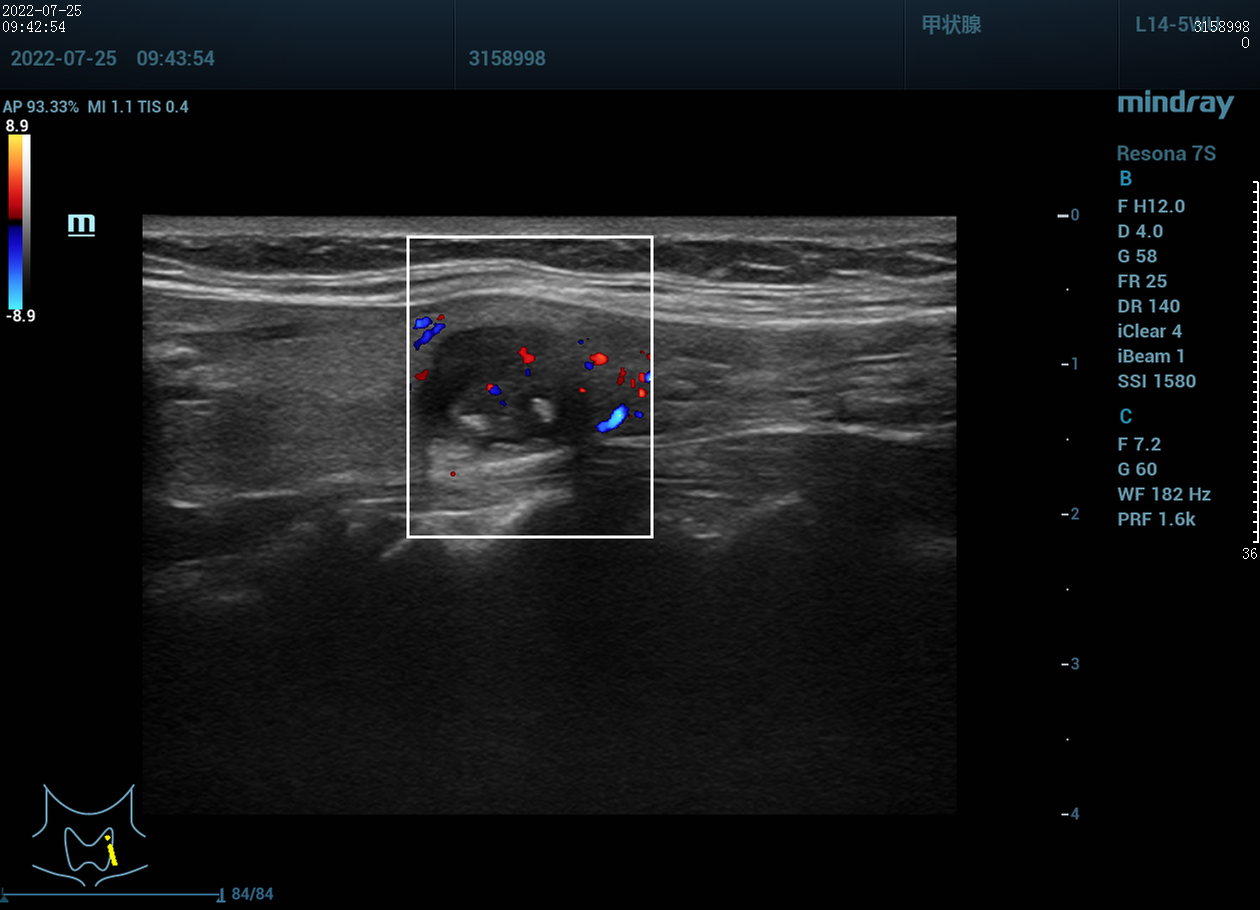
Thyroid ultrasound examination, with neck views.
Image 1: Colour flow Doppler, longitudinal.
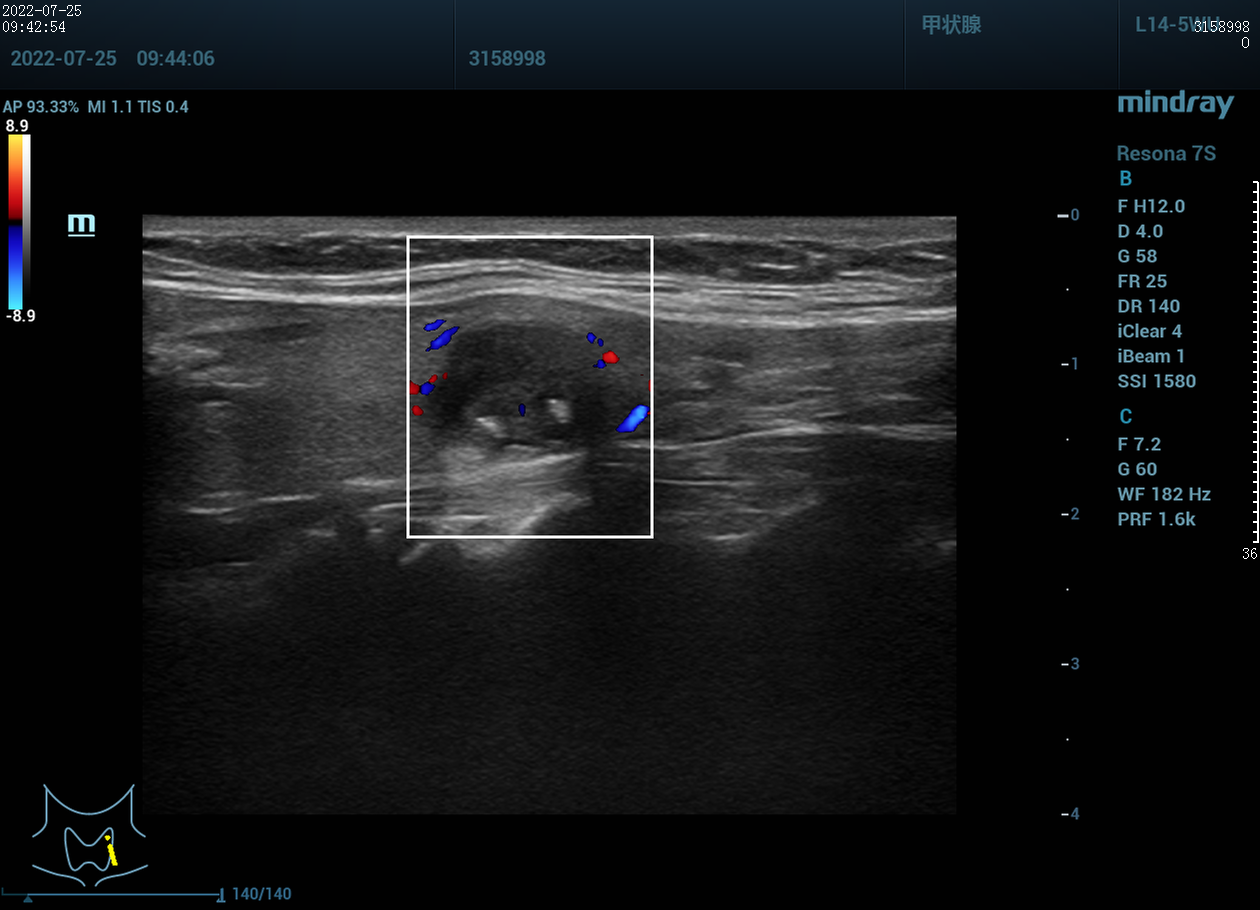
Image 2: Colour flow Doppler, longitudinal.
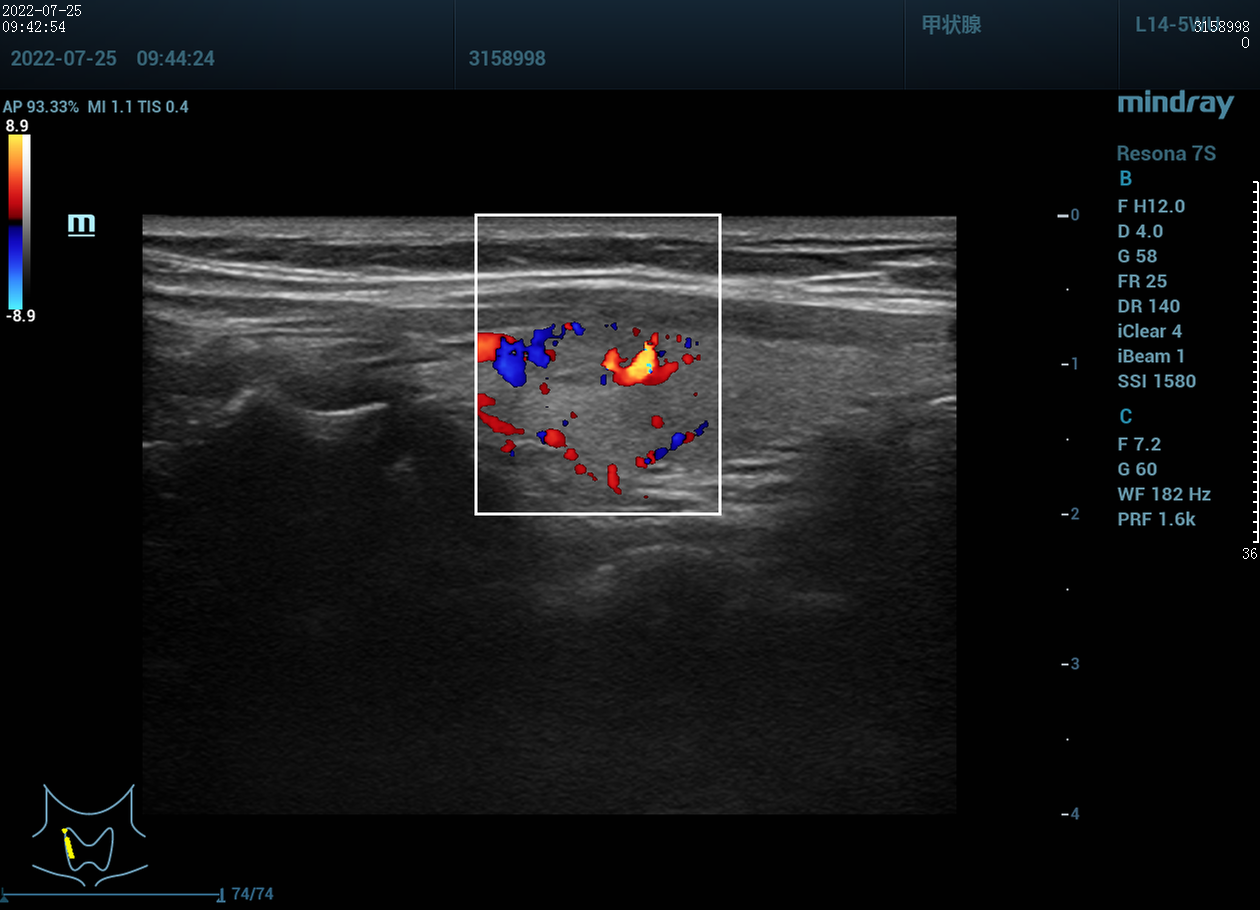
Image 3: Colour flow Doppler.
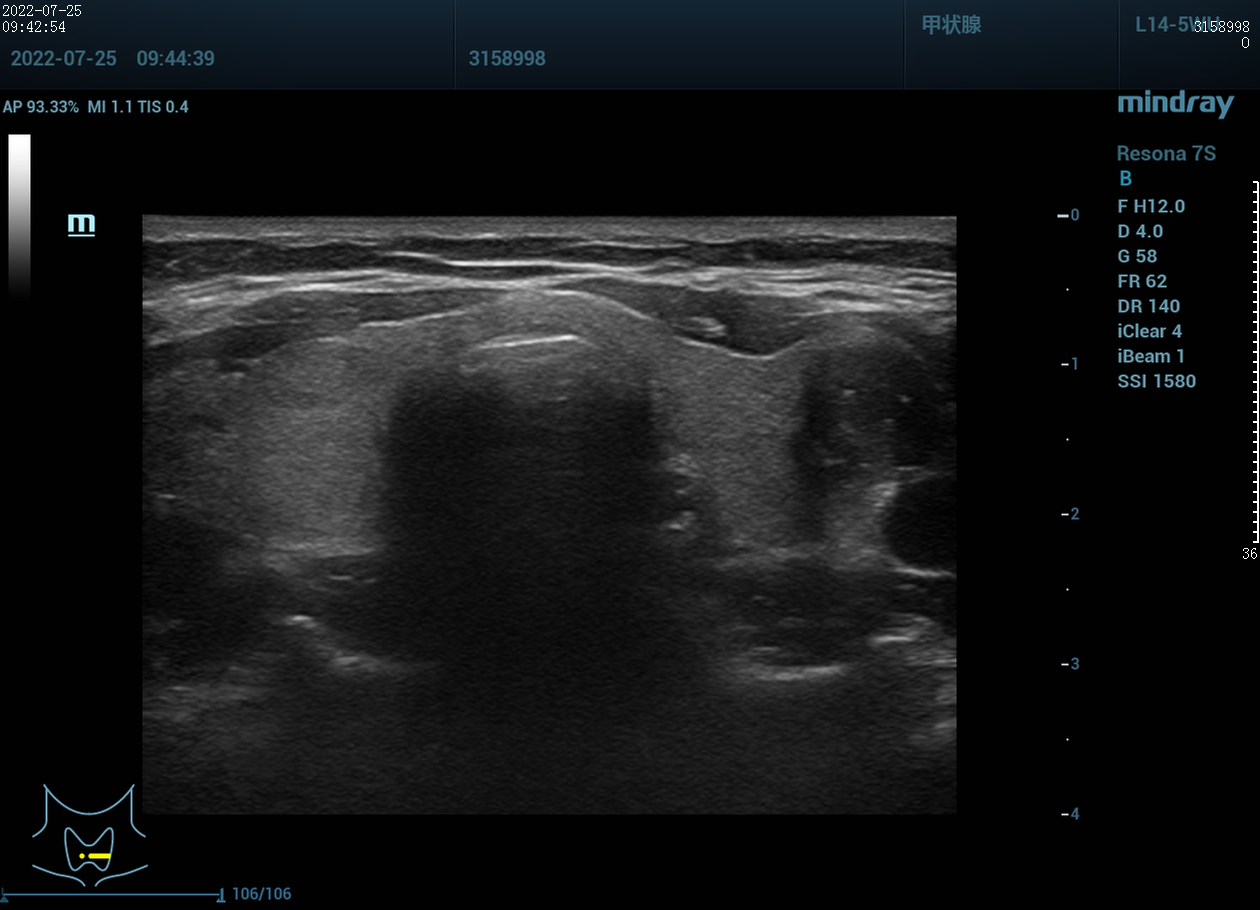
Image 4: Grey-scale, transverse.
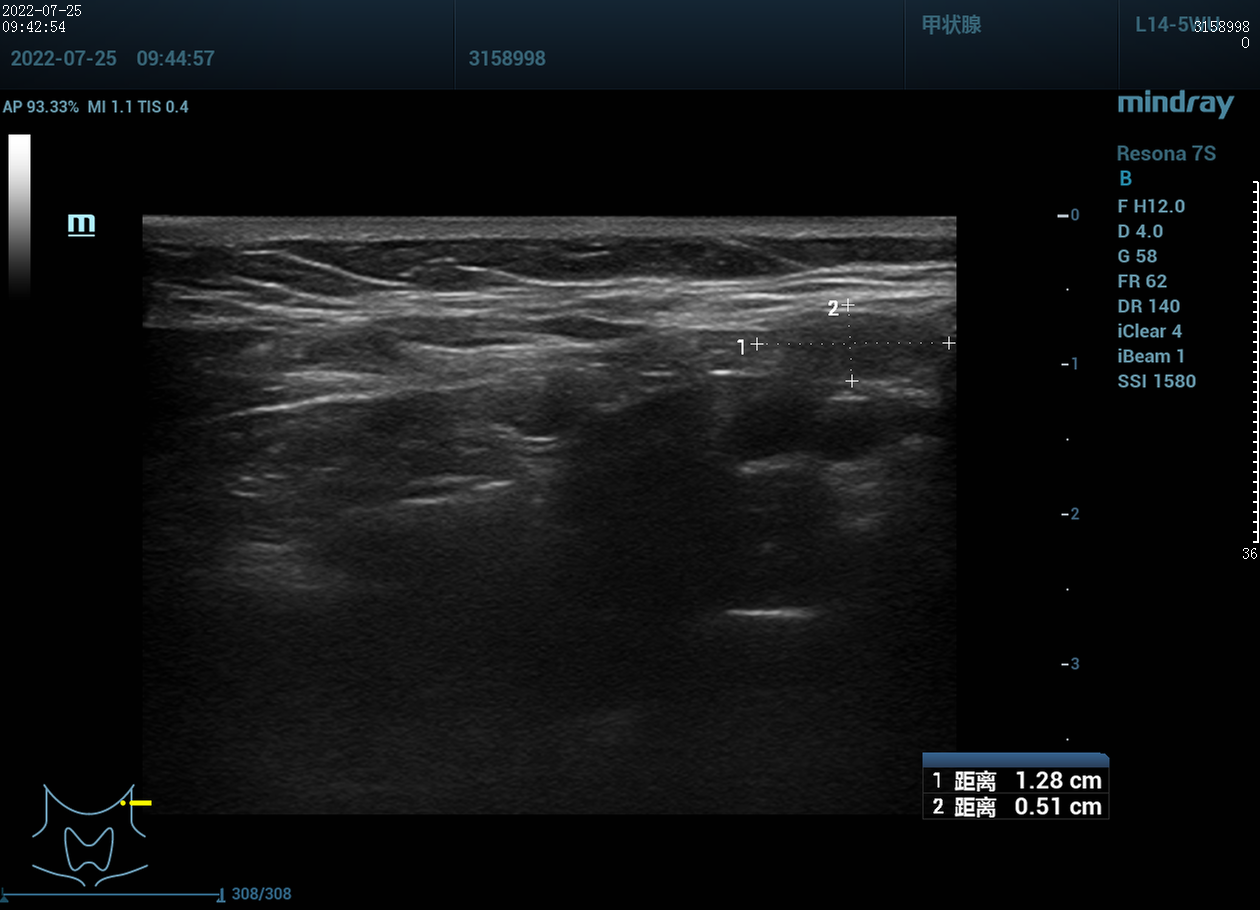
Image 5: Grey-scale, with calipers.
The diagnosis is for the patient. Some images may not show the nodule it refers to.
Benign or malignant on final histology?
The patient had thyroid surgery, and histology showed a malignant tumour.